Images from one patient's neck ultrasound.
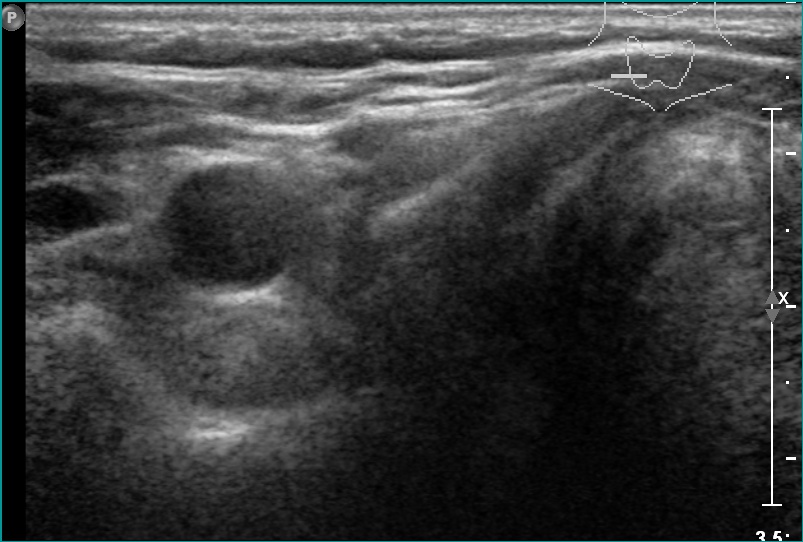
Image 1: Grey-scale, transverse.
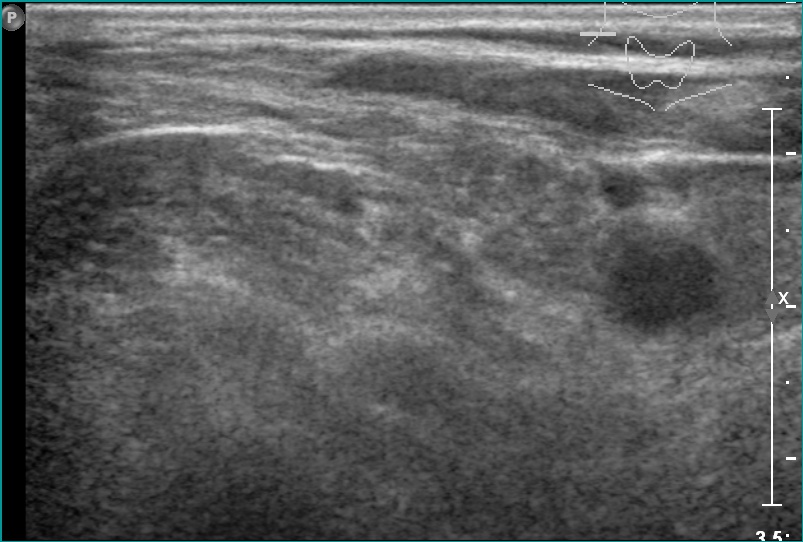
Image 2: Grey-scale.
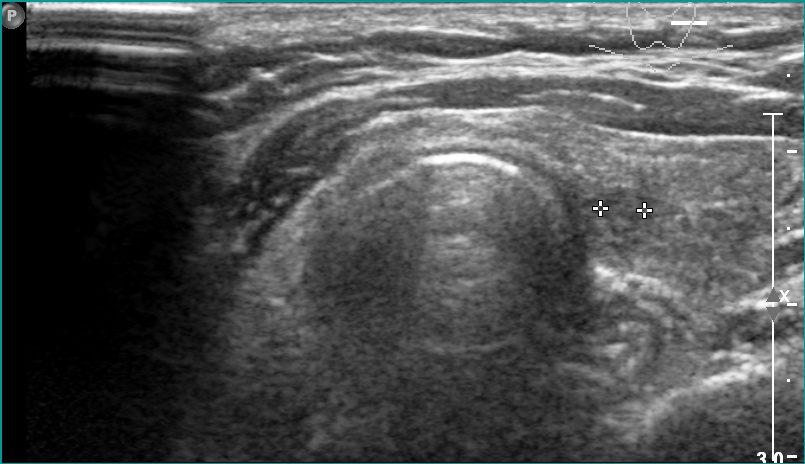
Image 3: Grey-scale, transverse, with calipers.
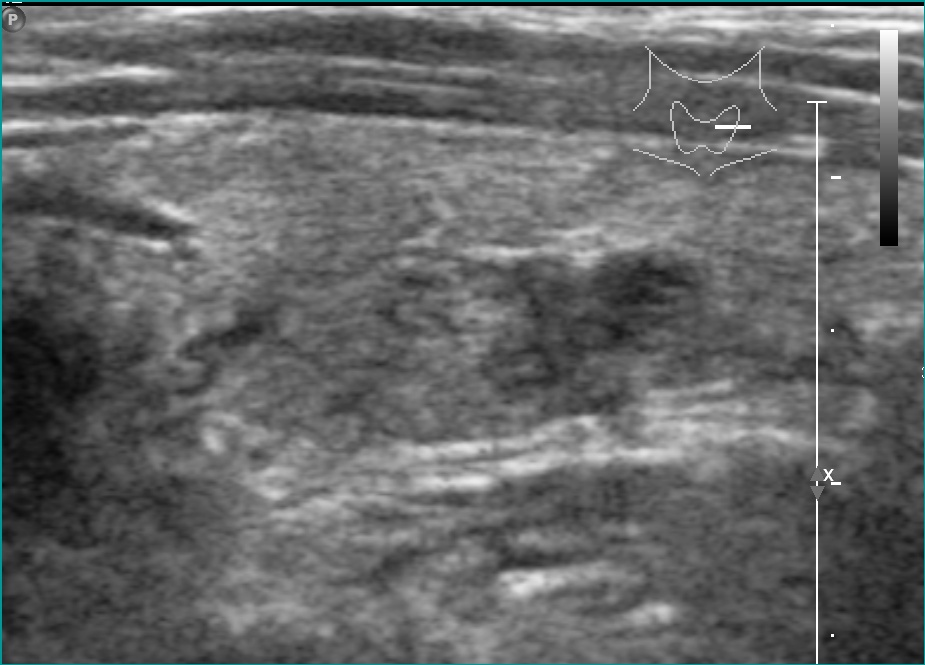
Image 4: Grey-scale, transverse.
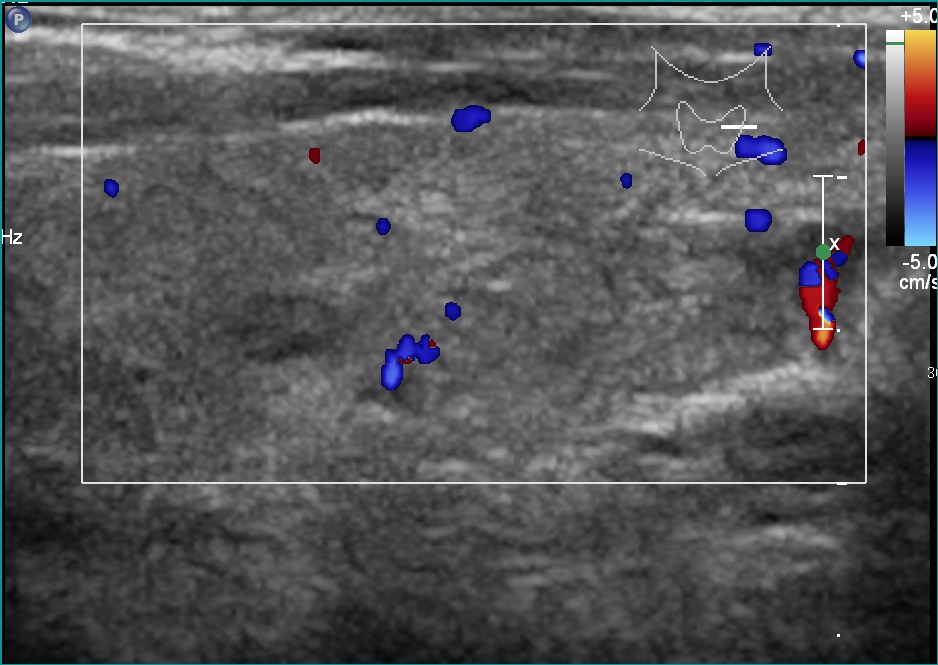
Image 5: Colour Doppler, transverse.
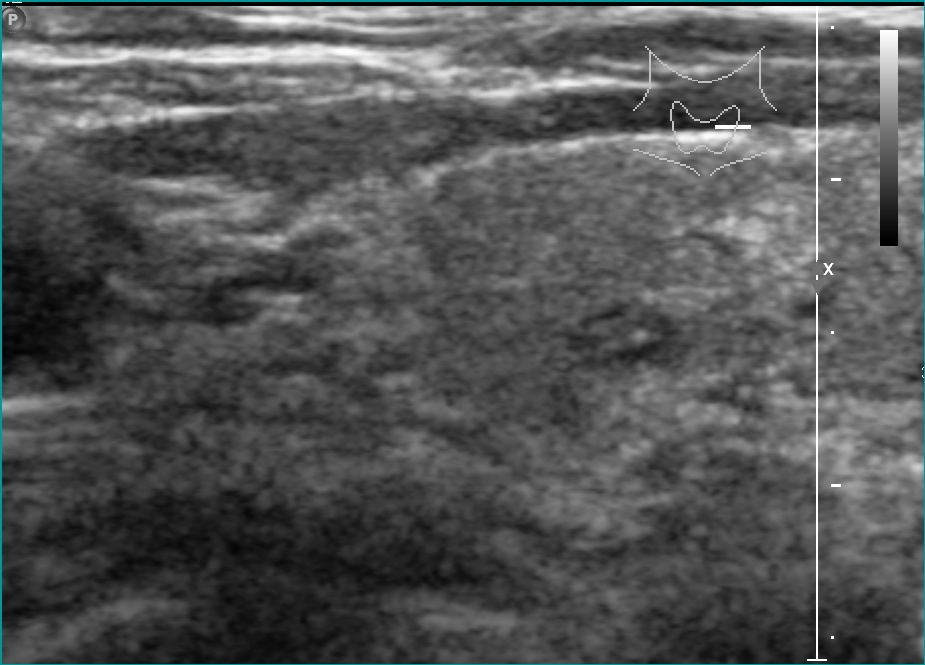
Image 6: Grey-scale, transverse.
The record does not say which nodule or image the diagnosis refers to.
The thyroid tissue removed at surgery was benign on histology.